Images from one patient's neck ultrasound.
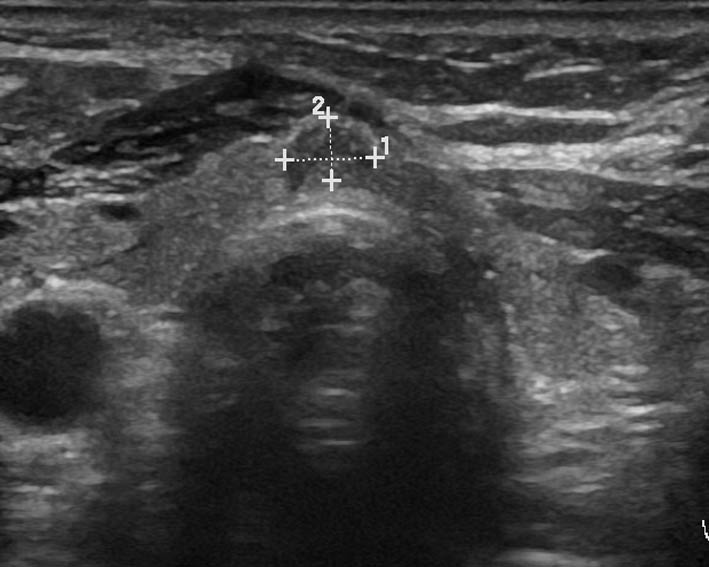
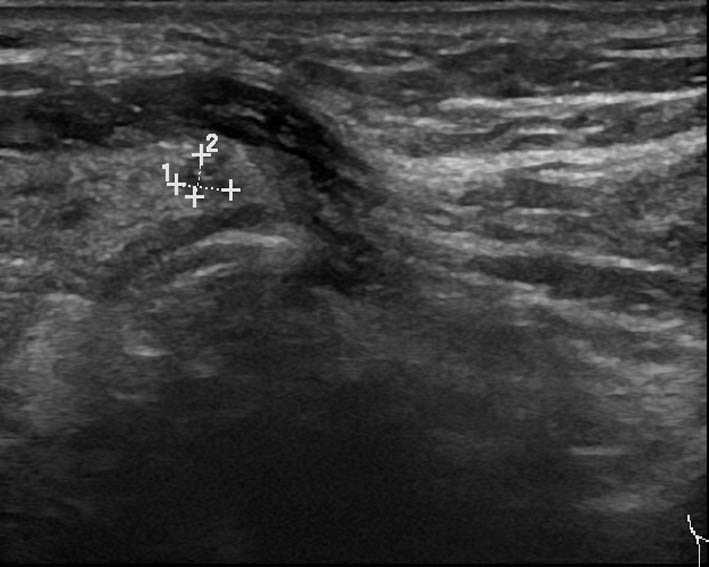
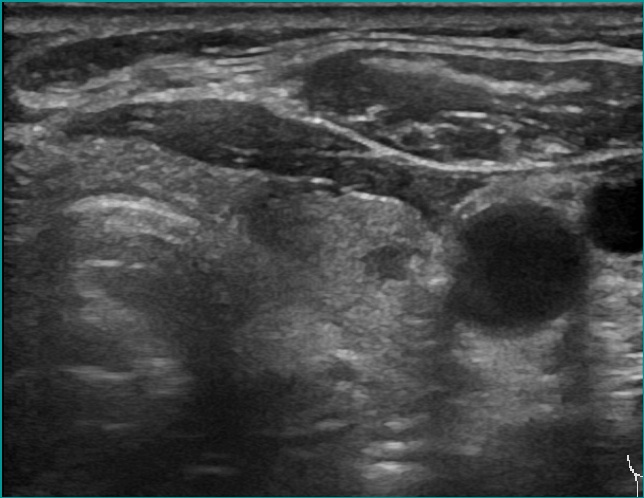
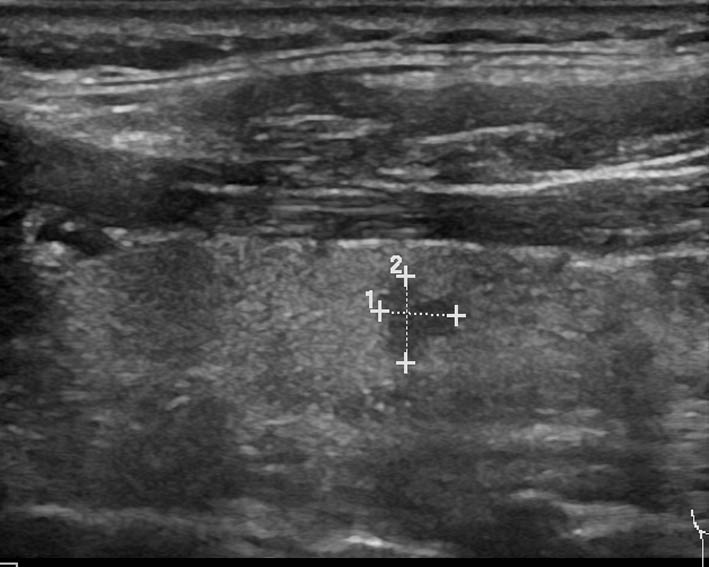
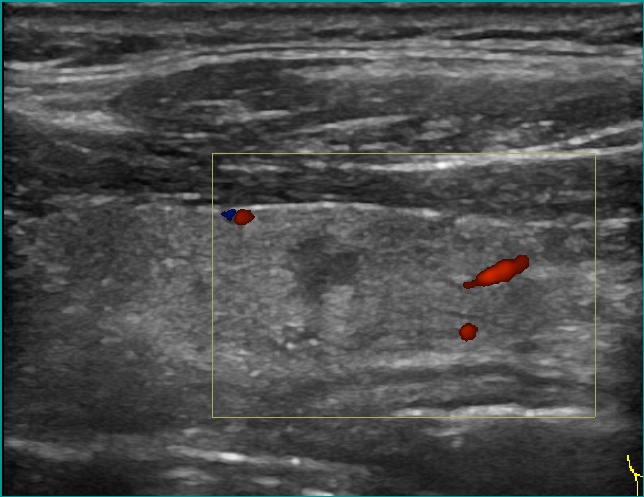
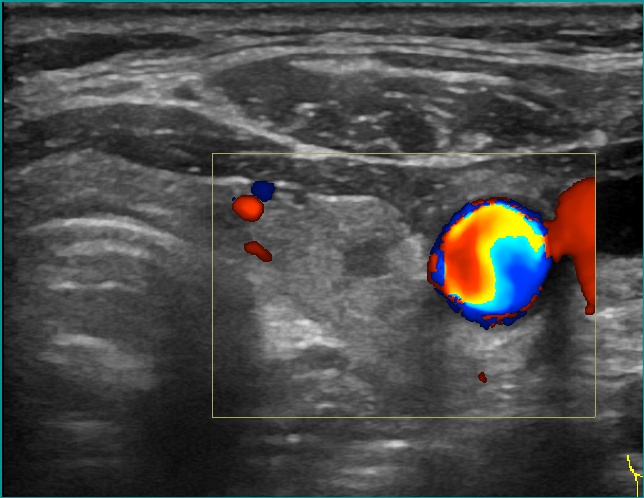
Grey-scale: images 1, 2, 3 and 4. Colour flow Doppler: image 6. Doppler mode: image 5. Transverse: images 1, 3 and 6. Longitudinal: images 4 and 5. Calipers on images 1, 2 and 4.
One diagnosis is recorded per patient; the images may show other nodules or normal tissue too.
Pathology after thyroid surgery: malignant.